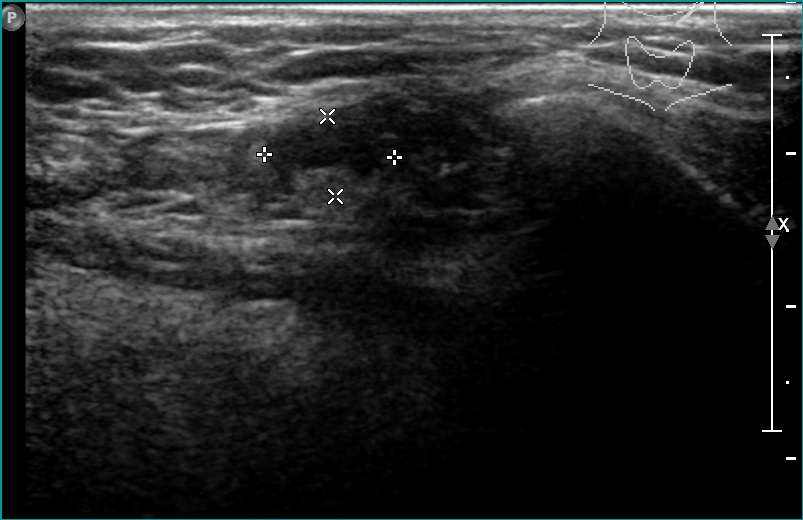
Thyroid ultrasound examination, with neck views.
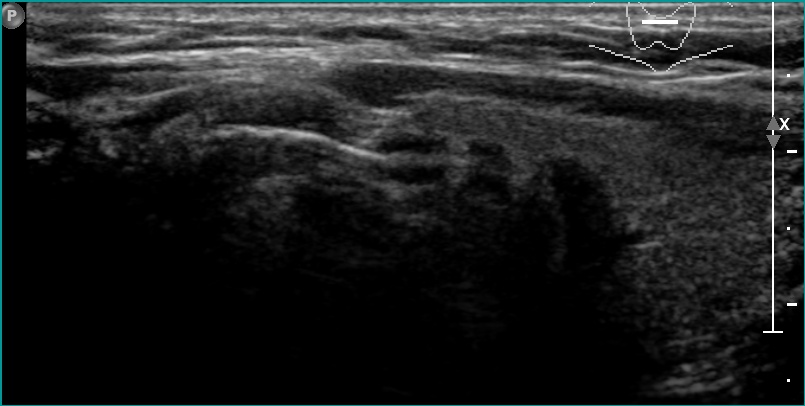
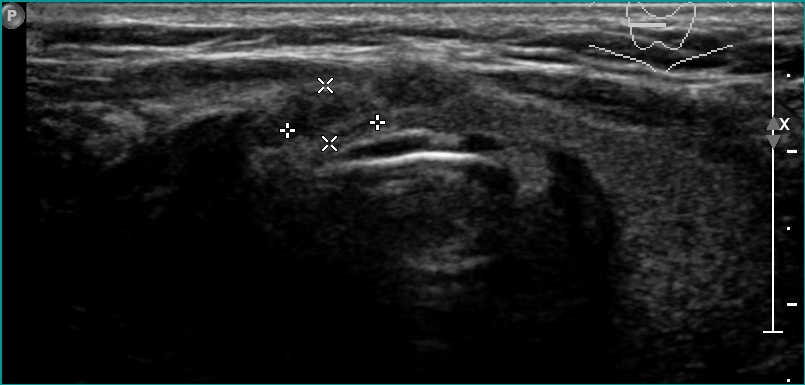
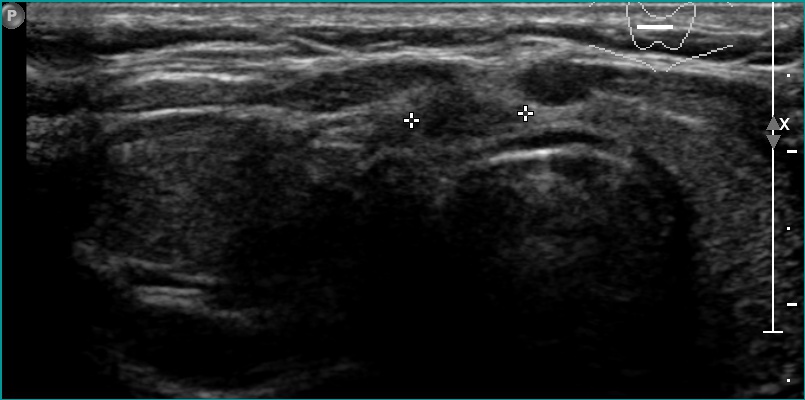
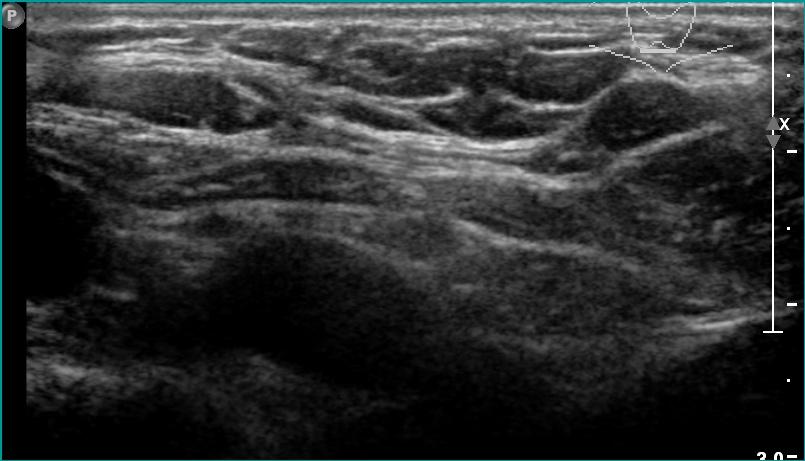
B-mode: all images. Transverse: images 2 and 3. Calipers on images 1, 3 and 4.
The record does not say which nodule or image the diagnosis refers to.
The thyroid tissue removed at surgery was malignant on histology.